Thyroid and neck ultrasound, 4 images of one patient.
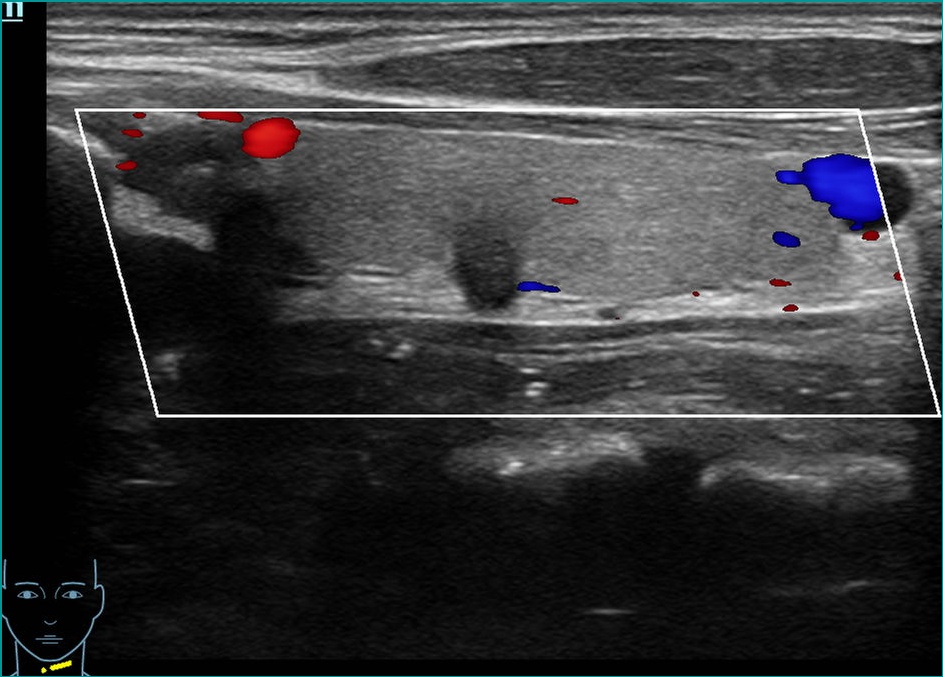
Image 1: Colour flow Doppler.
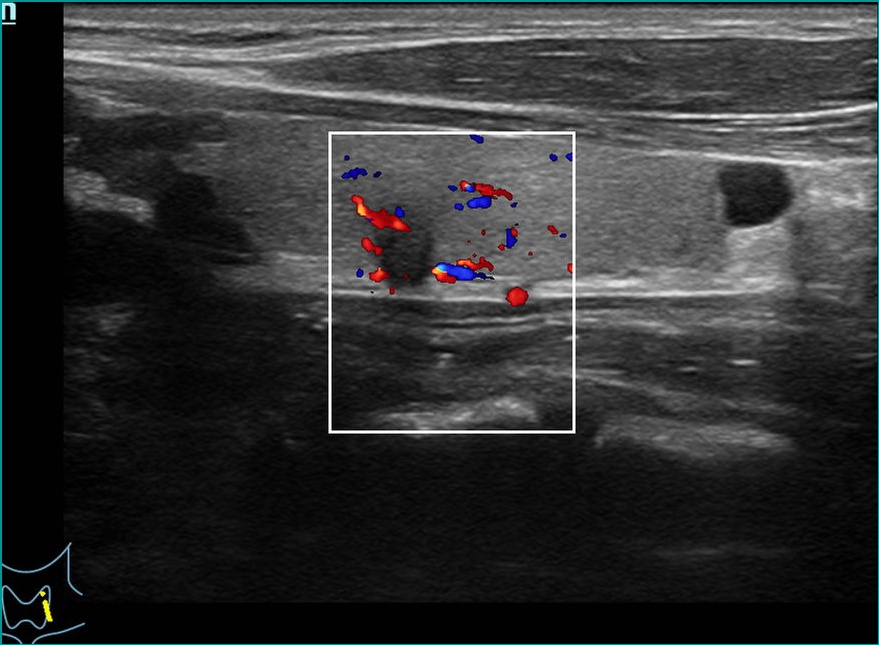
Image 2: Colour flow Doppler, longitudinal.
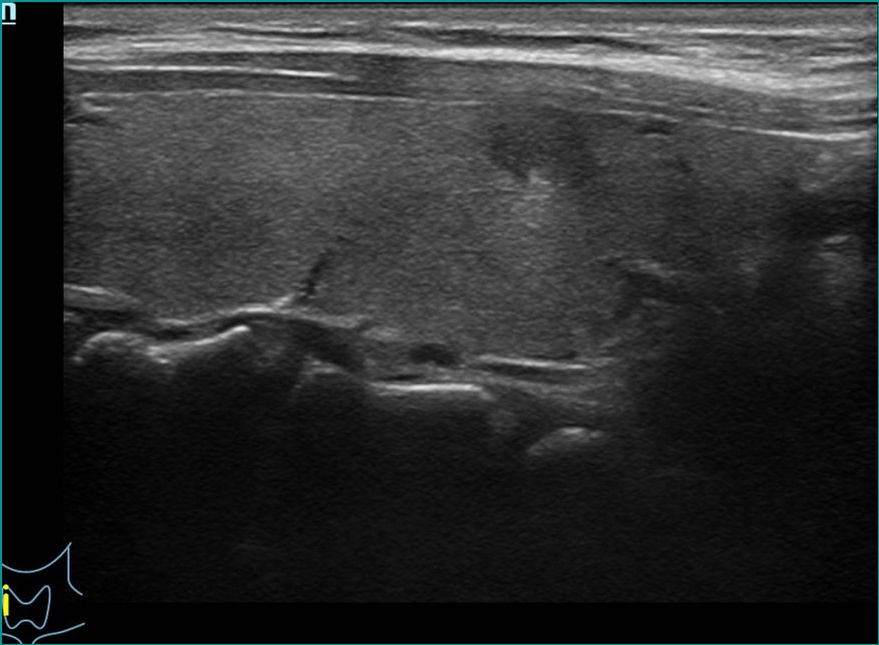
Image 3: B-mode.
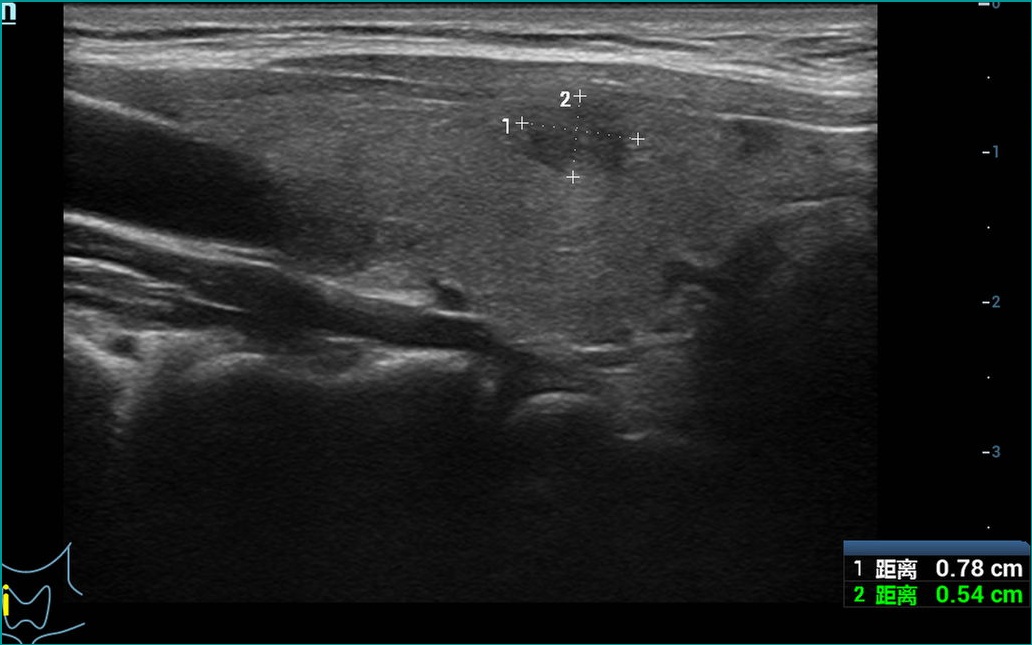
Image 4: B-mode, with calipers.
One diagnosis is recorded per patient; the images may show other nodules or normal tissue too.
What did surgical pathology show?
Malignant.